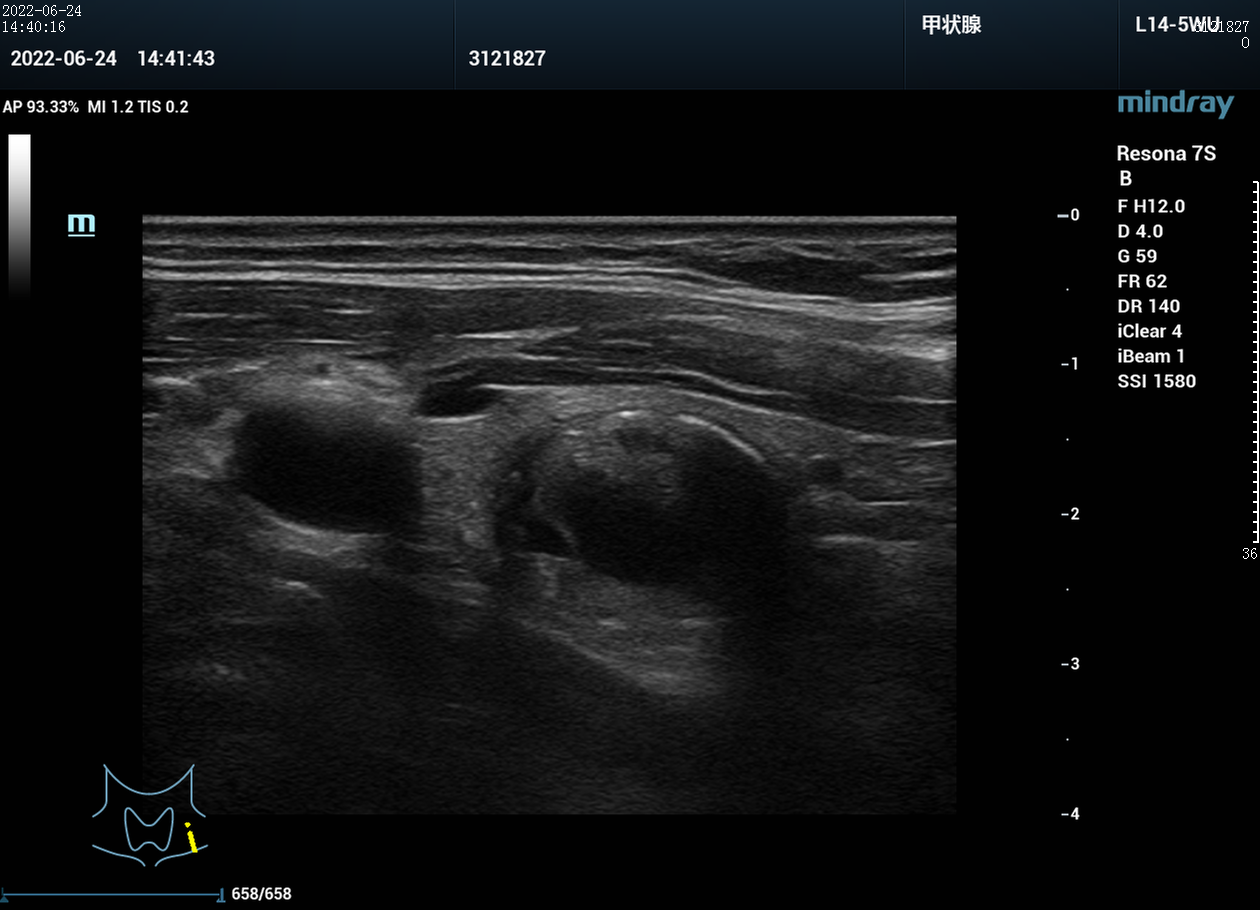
Neck ultrasound for thyroid disease.
Image 1: B-mode.
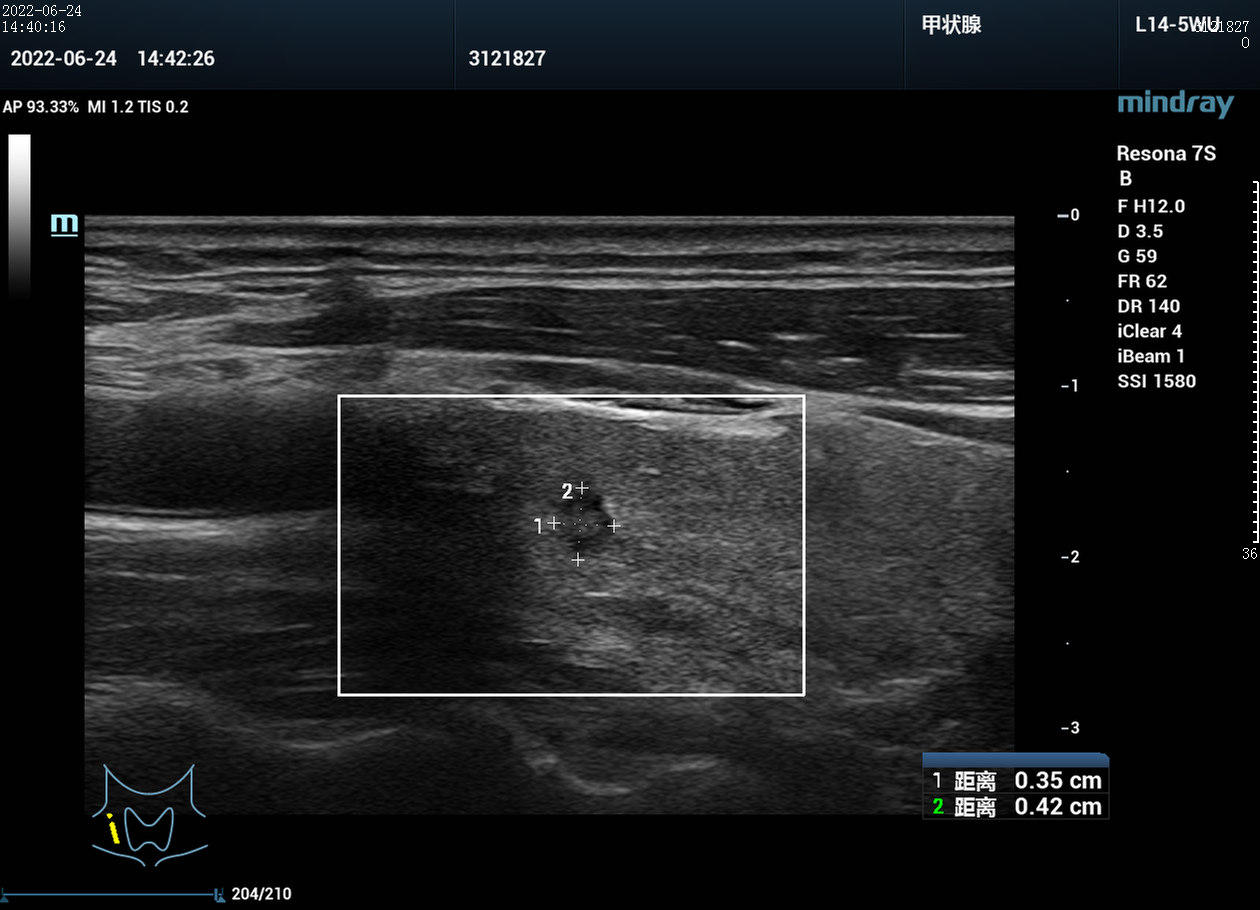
Image 2: B-mode, longitudinal, with calipers.
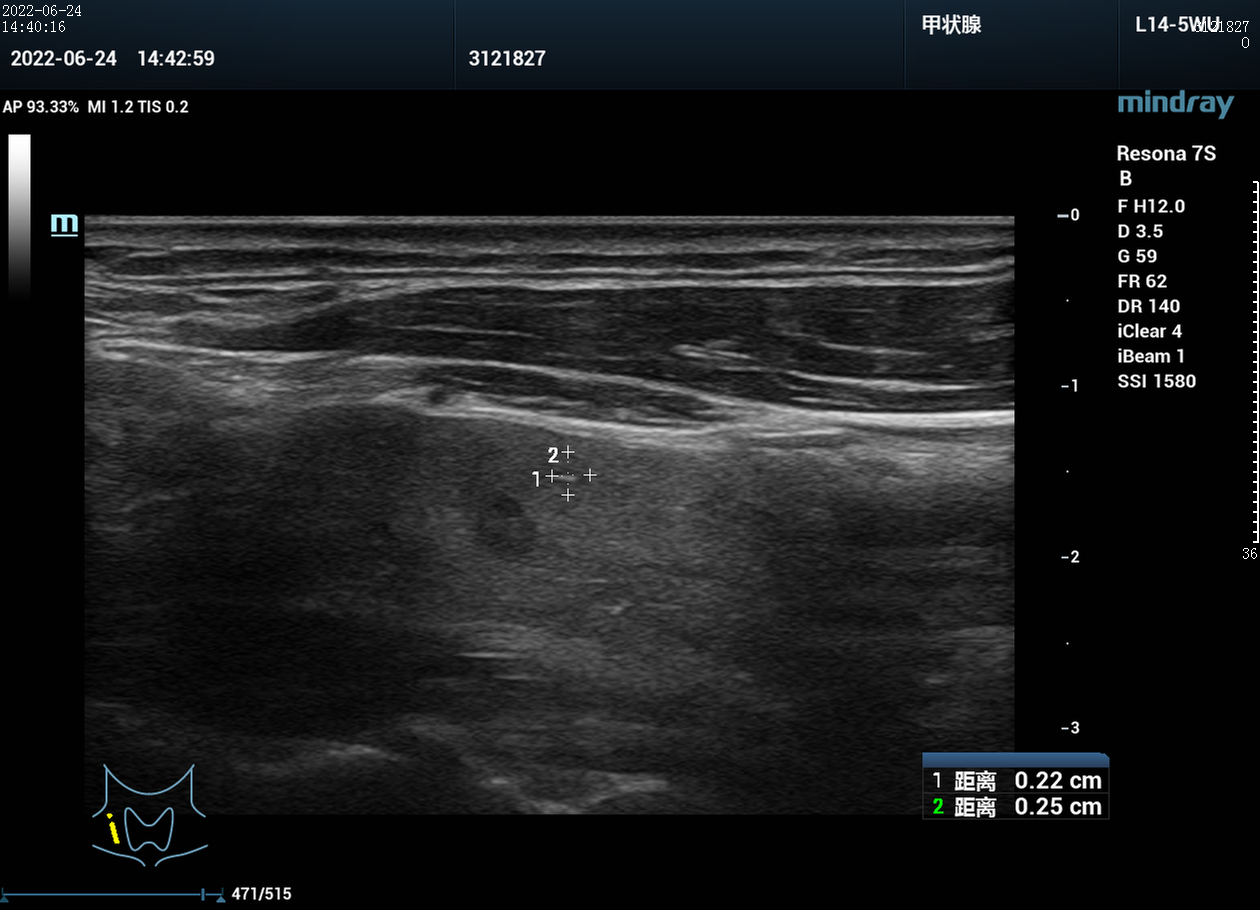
Image 3: B-mode, longitudinal, with calipers.
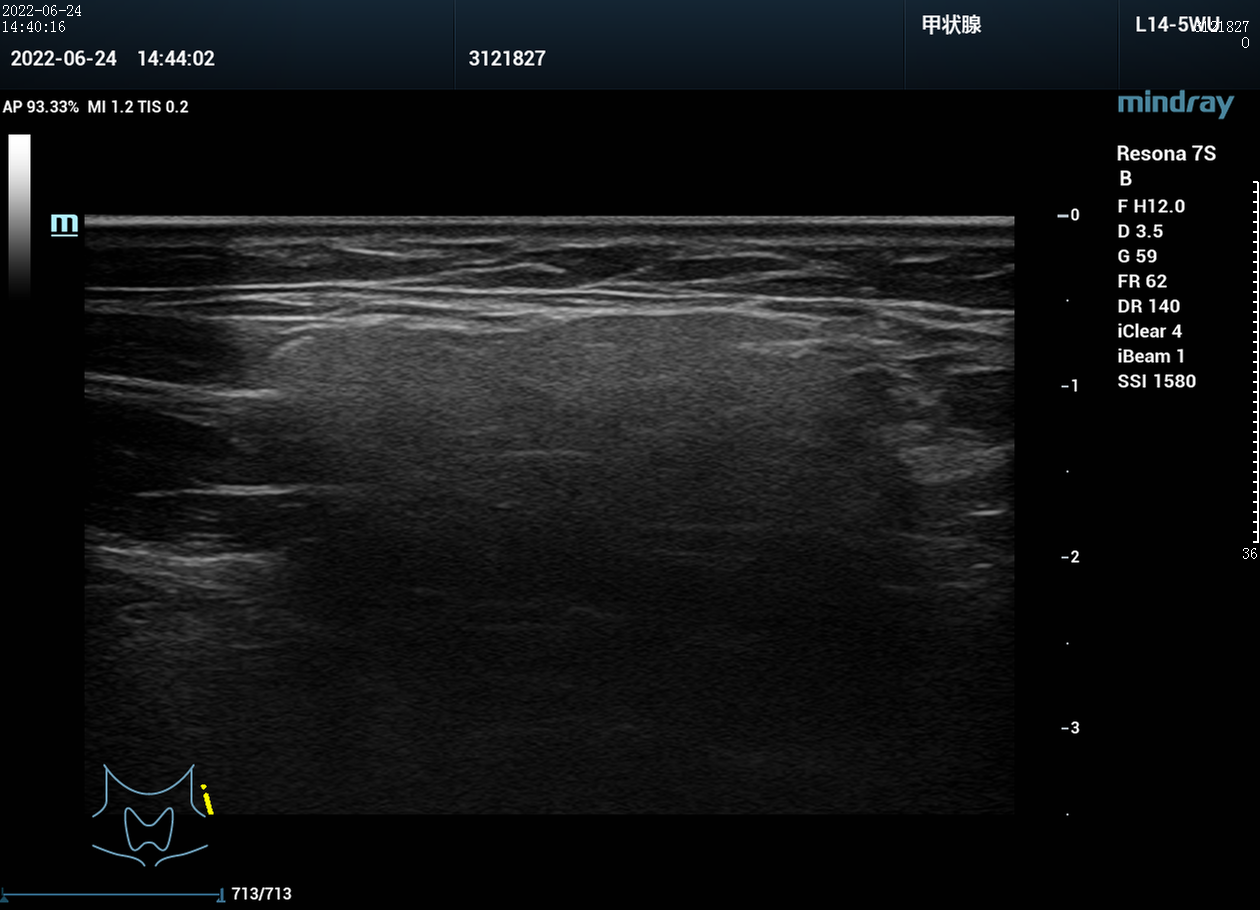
Image 4: B-mode.
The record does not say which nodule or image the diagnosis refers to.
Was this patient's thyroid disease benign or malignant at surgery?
Malignant.